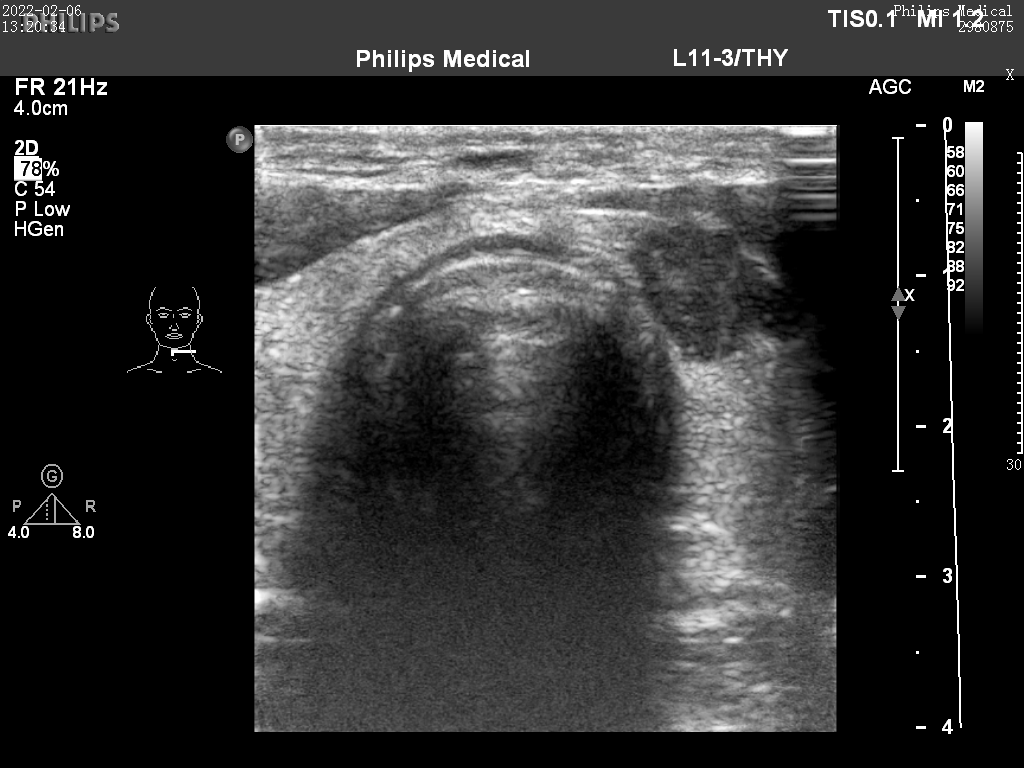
Thyroid and neck sonography.
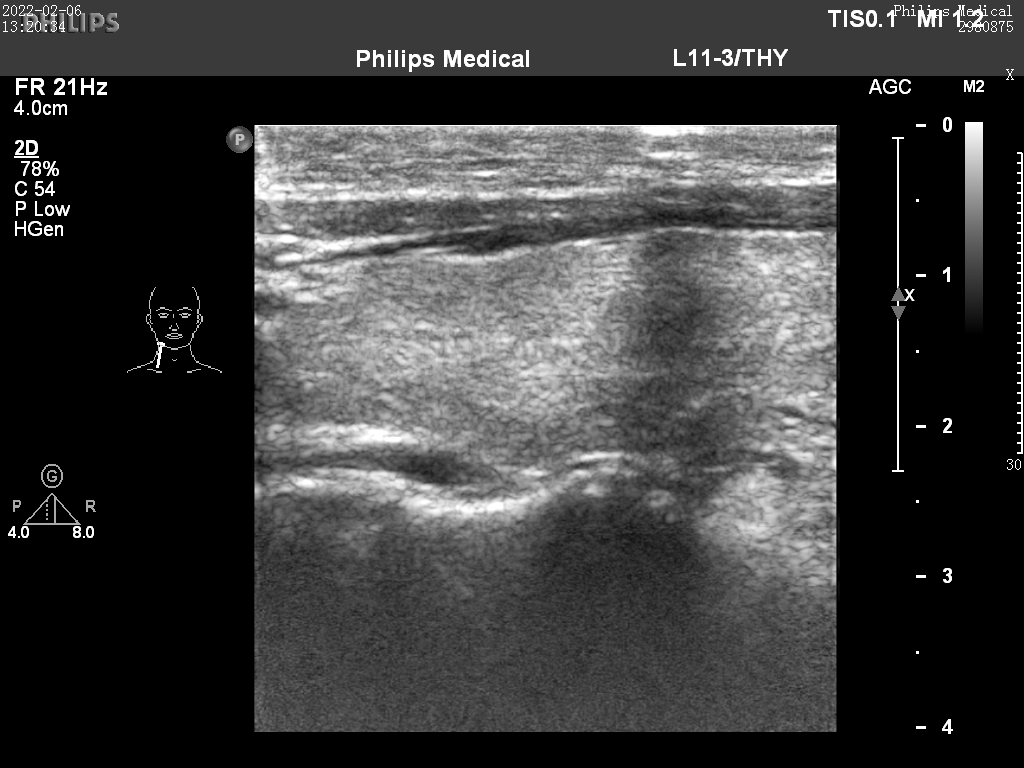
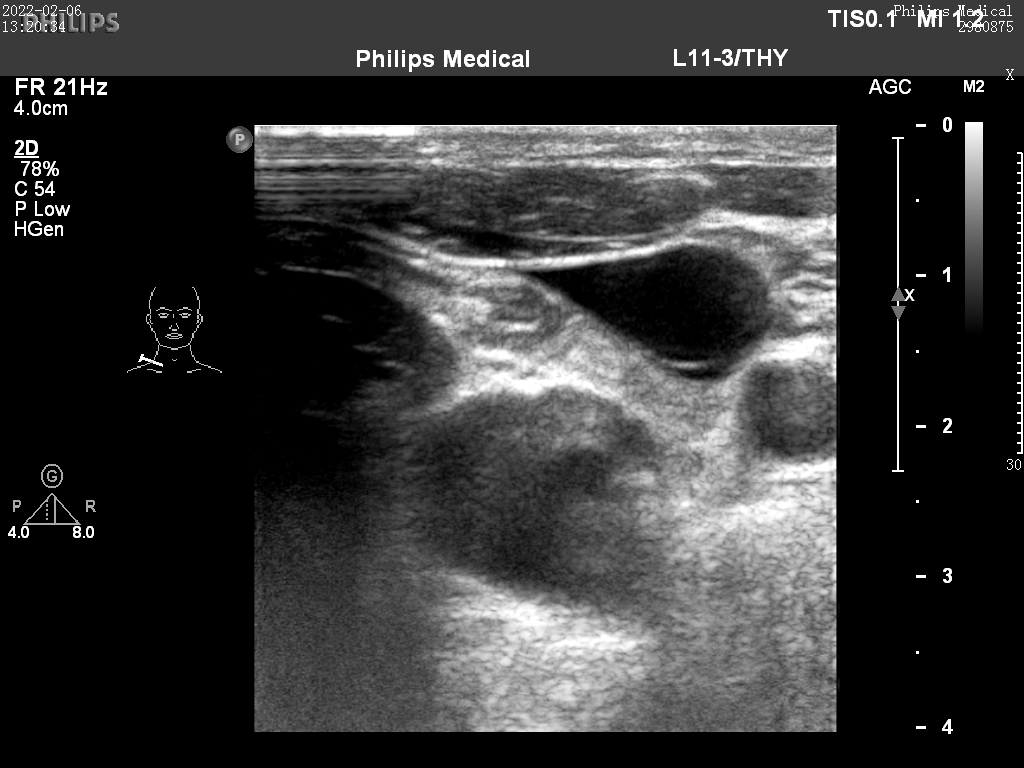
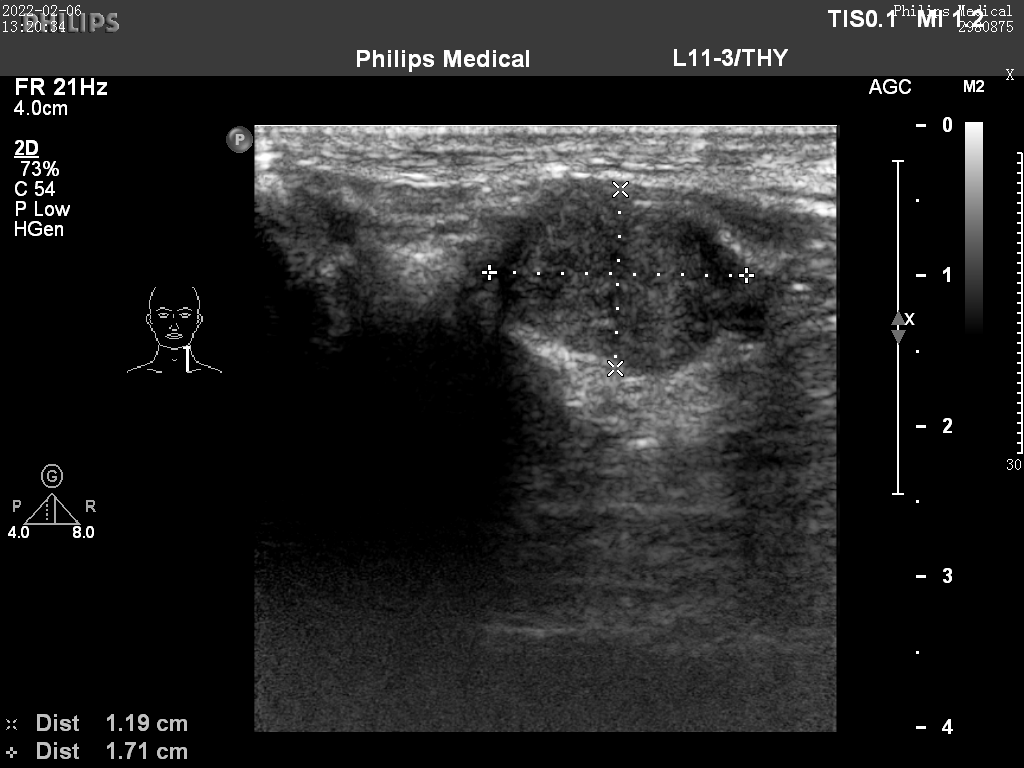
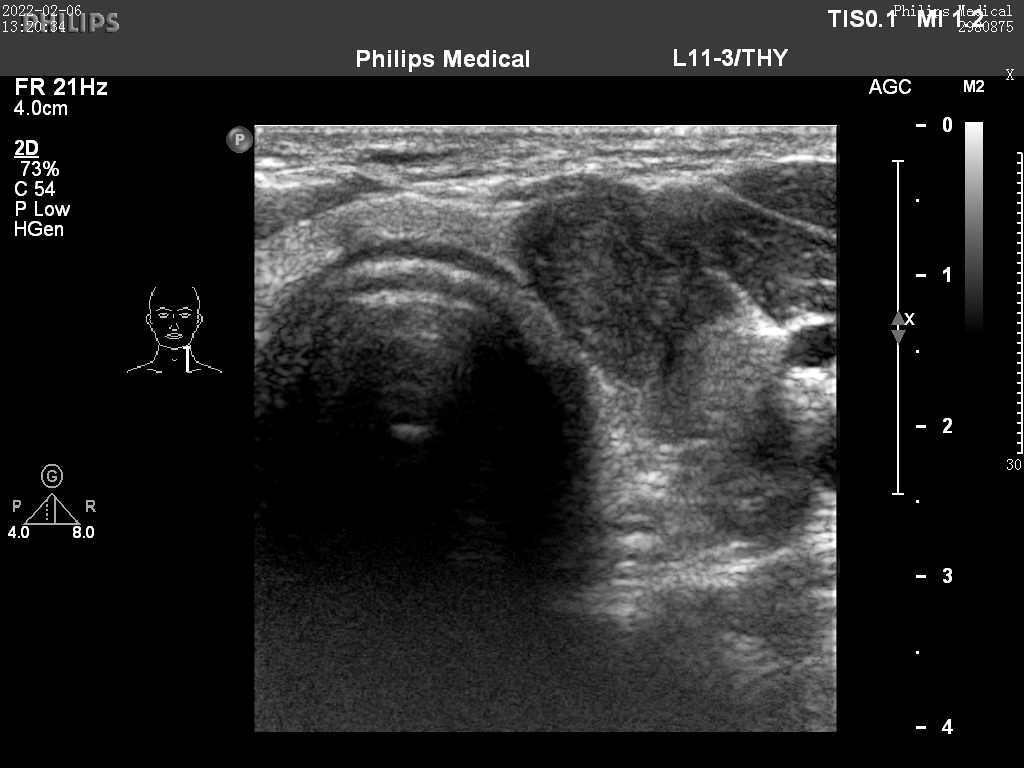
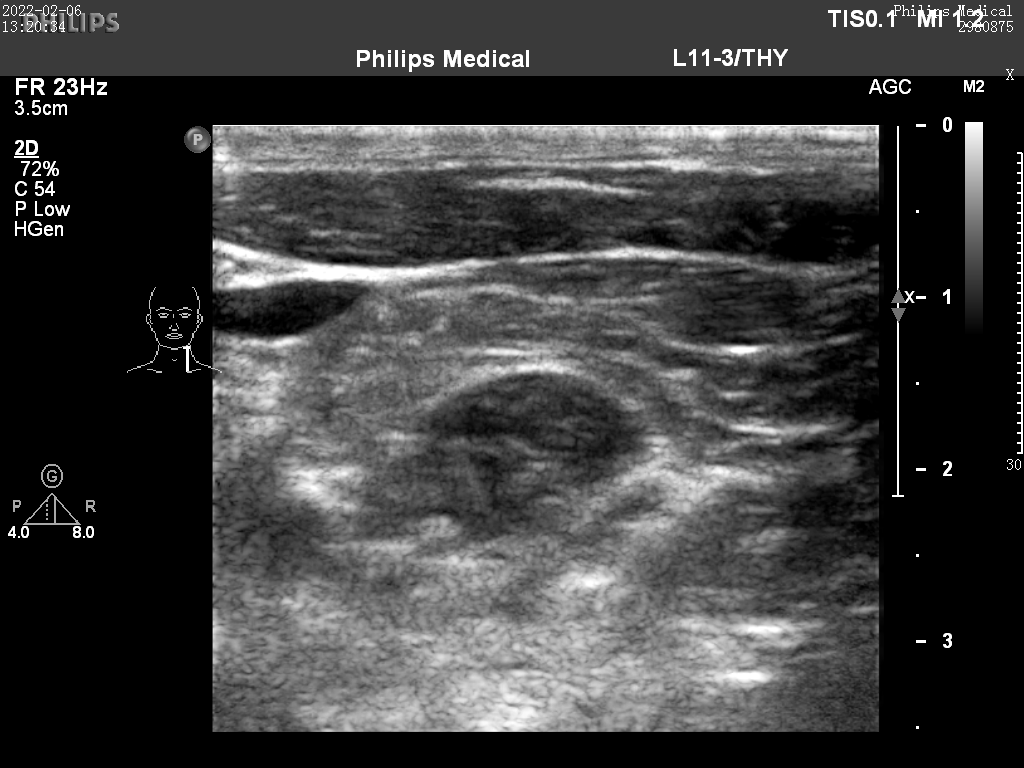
Grey-scale: all images. Transverse: image 1. Longitudinal: image 2. Calipers on image 4.
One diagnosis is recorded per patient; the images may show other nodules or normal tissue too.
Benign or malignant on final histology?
The patient had thyroid surgery, and histology showed a malignant tumour.